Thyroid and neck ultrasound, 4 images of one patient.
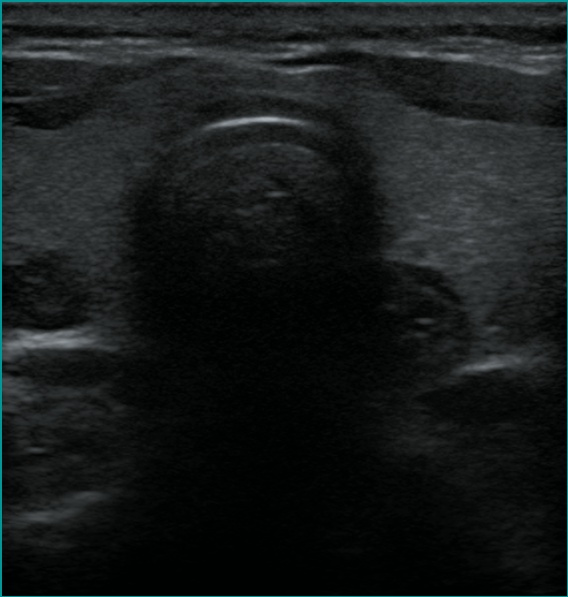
Image 1: Grey-scale, transverse.
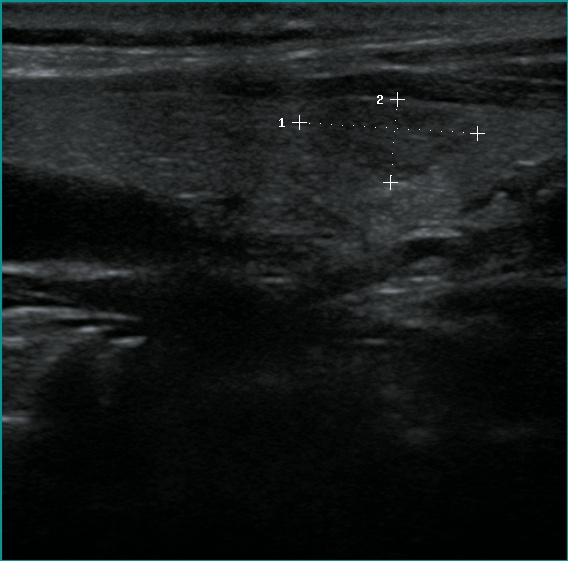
Image 2: Grey-scale, with calipers.
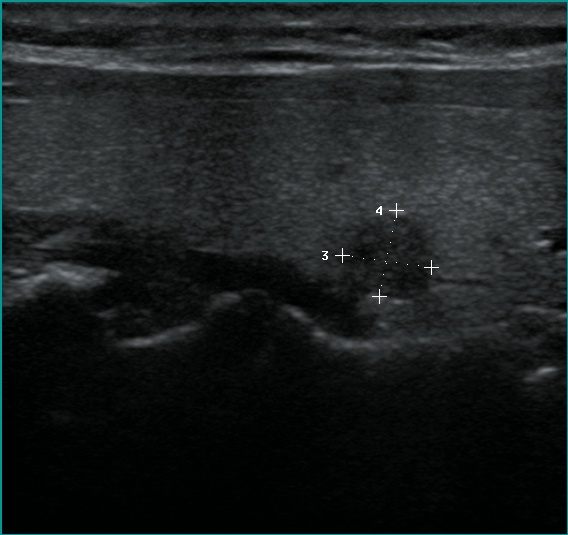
Image 3: Grey-scale, with calipers.
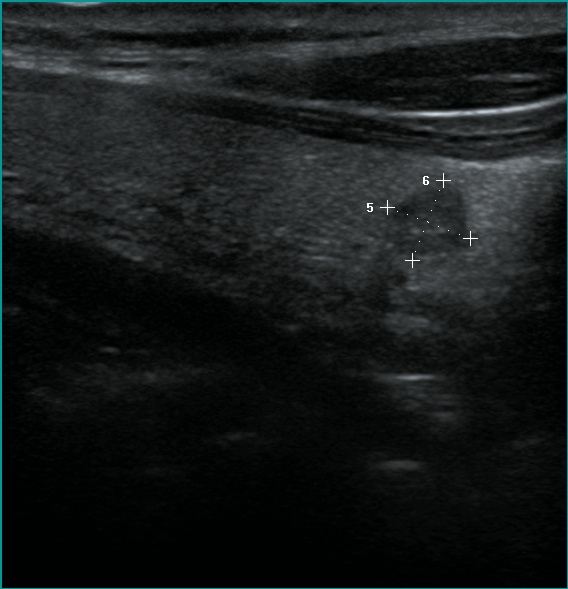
Image 4: Grey-scale, longitudinal, with calipers.
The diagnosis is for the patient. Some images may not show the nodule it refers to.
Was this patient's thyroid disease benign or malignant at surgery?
Final histological diagnosis after thyroidectomy: malignant.